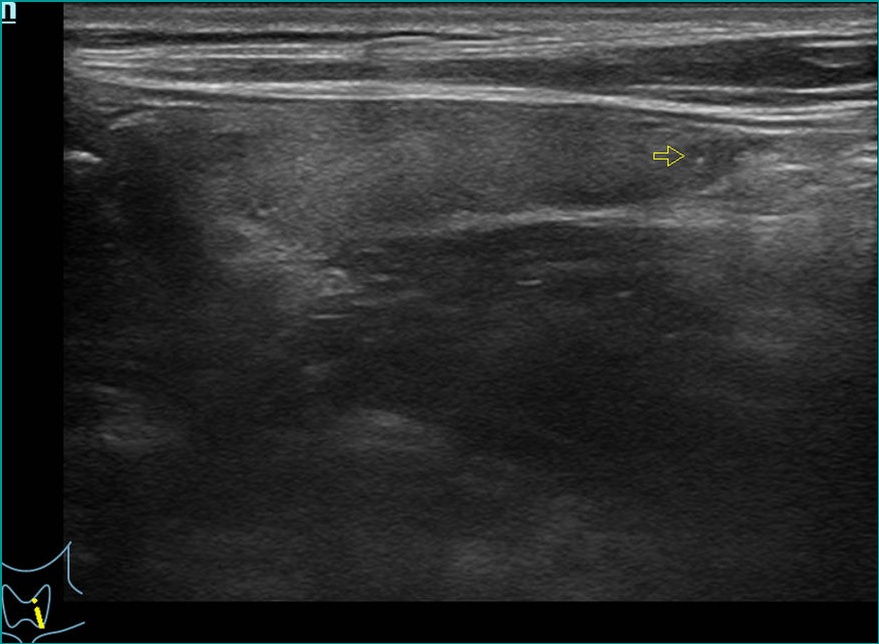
Ultrasound of the thyroid and neck.
Image 1: B-mode, longitudinal.
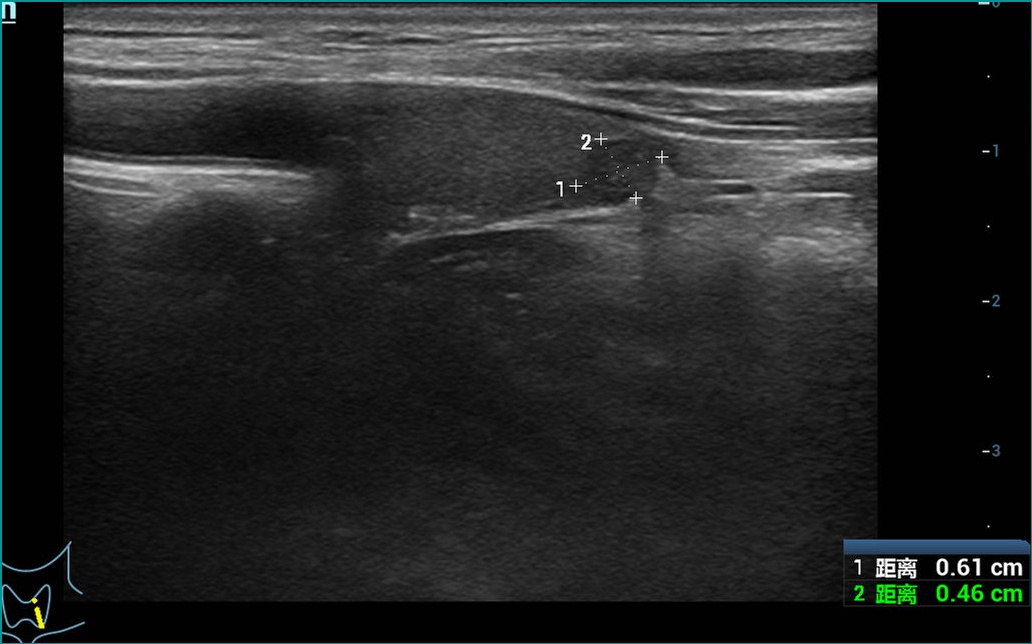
Image 2: B-mode, longitudinal, calipers placed.
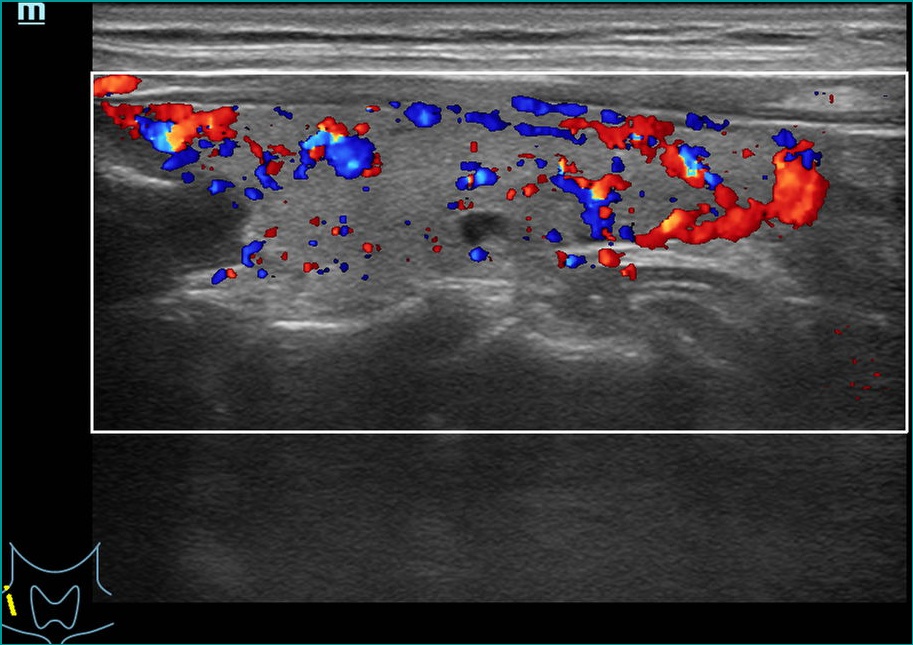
Image 3: Colour flow Doppler, longitudinal.
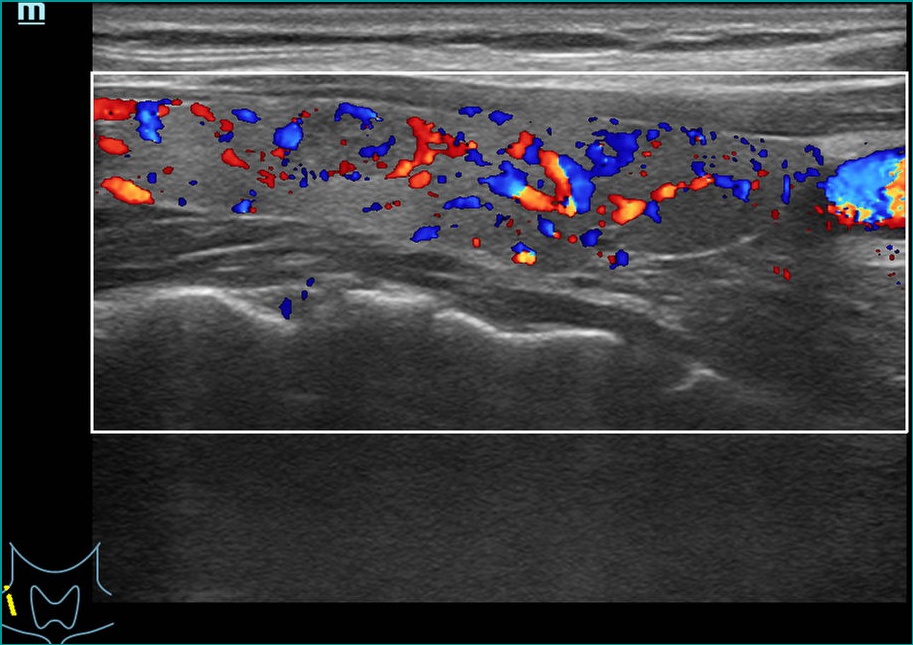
Image 4: Colour flow Doppler, longitudinal.
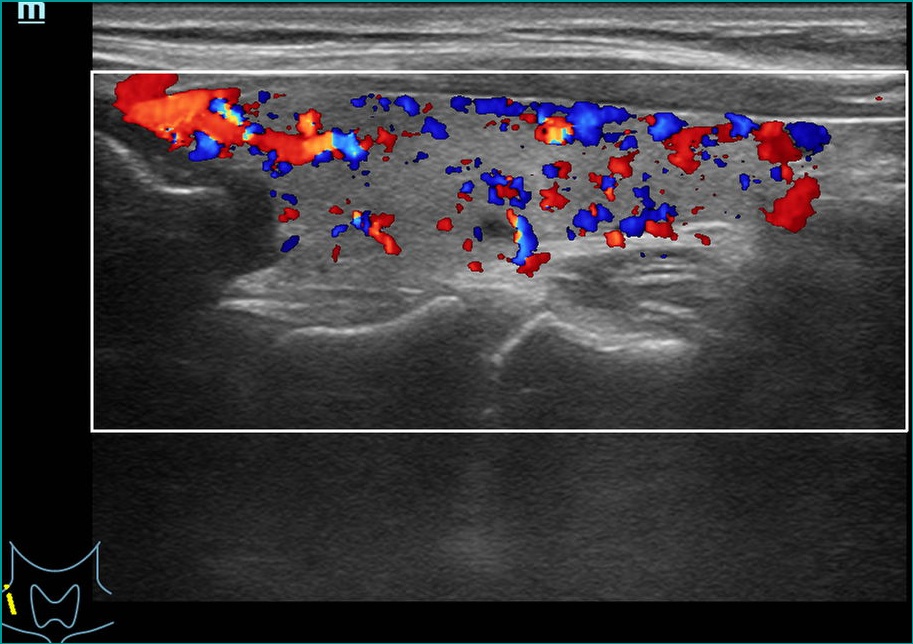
Image 5: Colour flow Doppler.
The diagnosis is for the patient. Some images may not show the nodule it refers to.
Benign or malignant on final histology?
Final histological diagnosis after thyroidectomy: benign.